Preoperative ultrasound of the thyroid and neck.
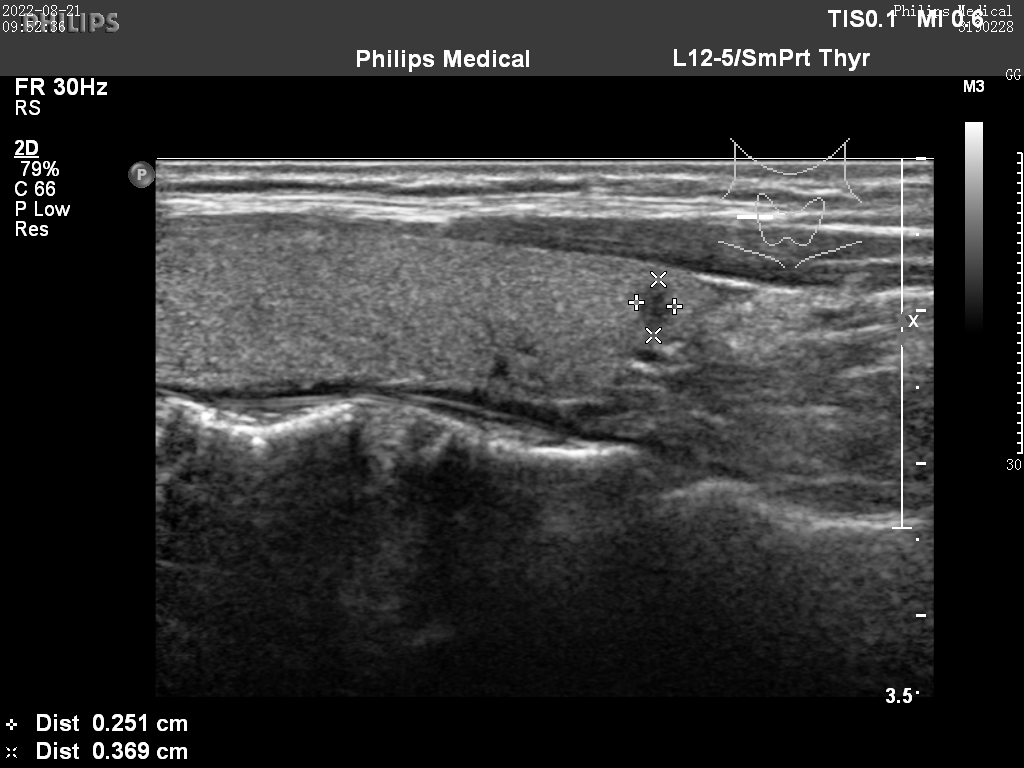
Image 1: B-mode, longitudinal, calipers placed.
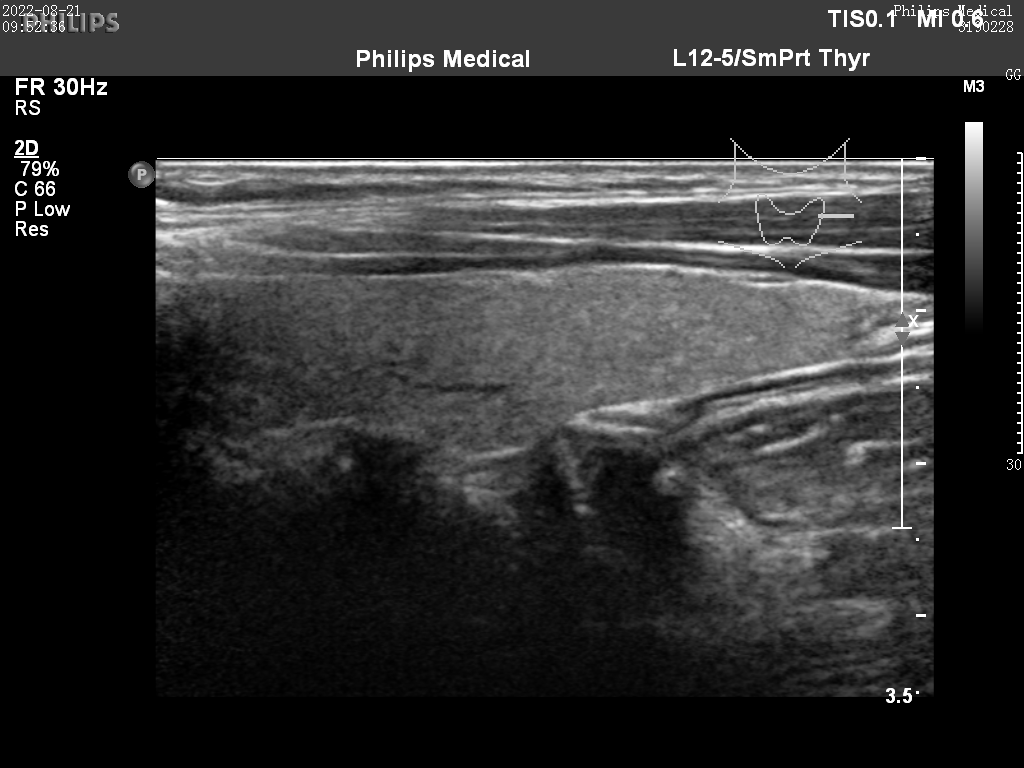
Image 2: B-mode.
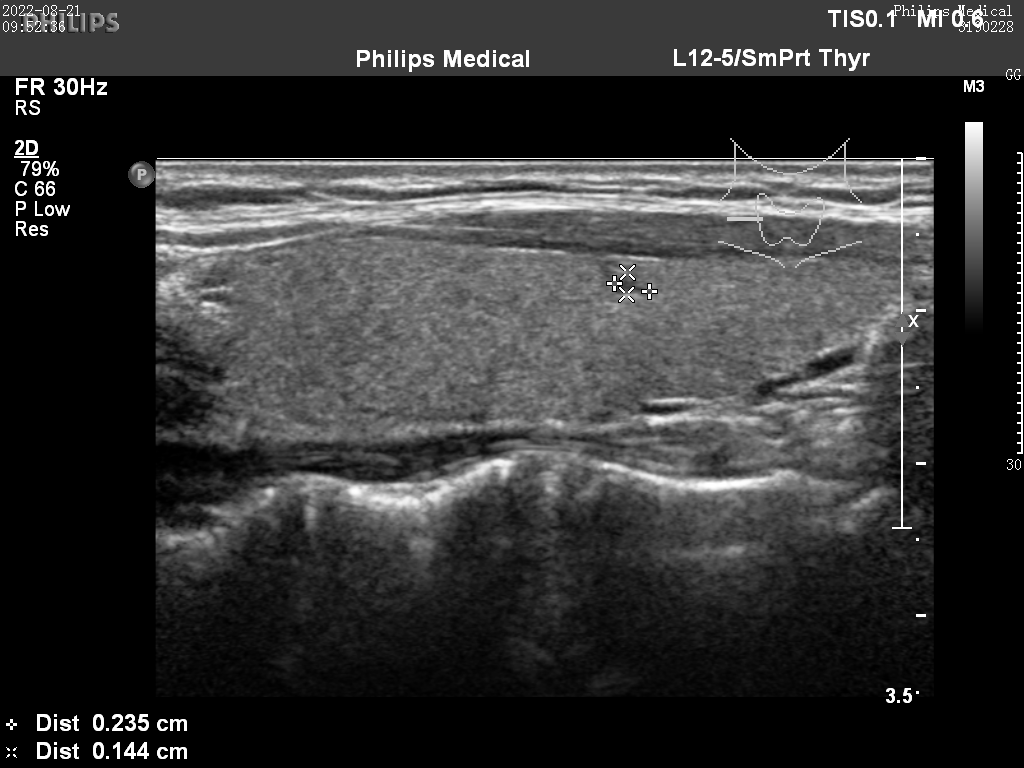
Image 3: B-mode, longitudinal, calipers placed.
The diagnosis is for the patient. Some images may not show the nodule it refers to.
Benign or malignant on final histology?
Malignant.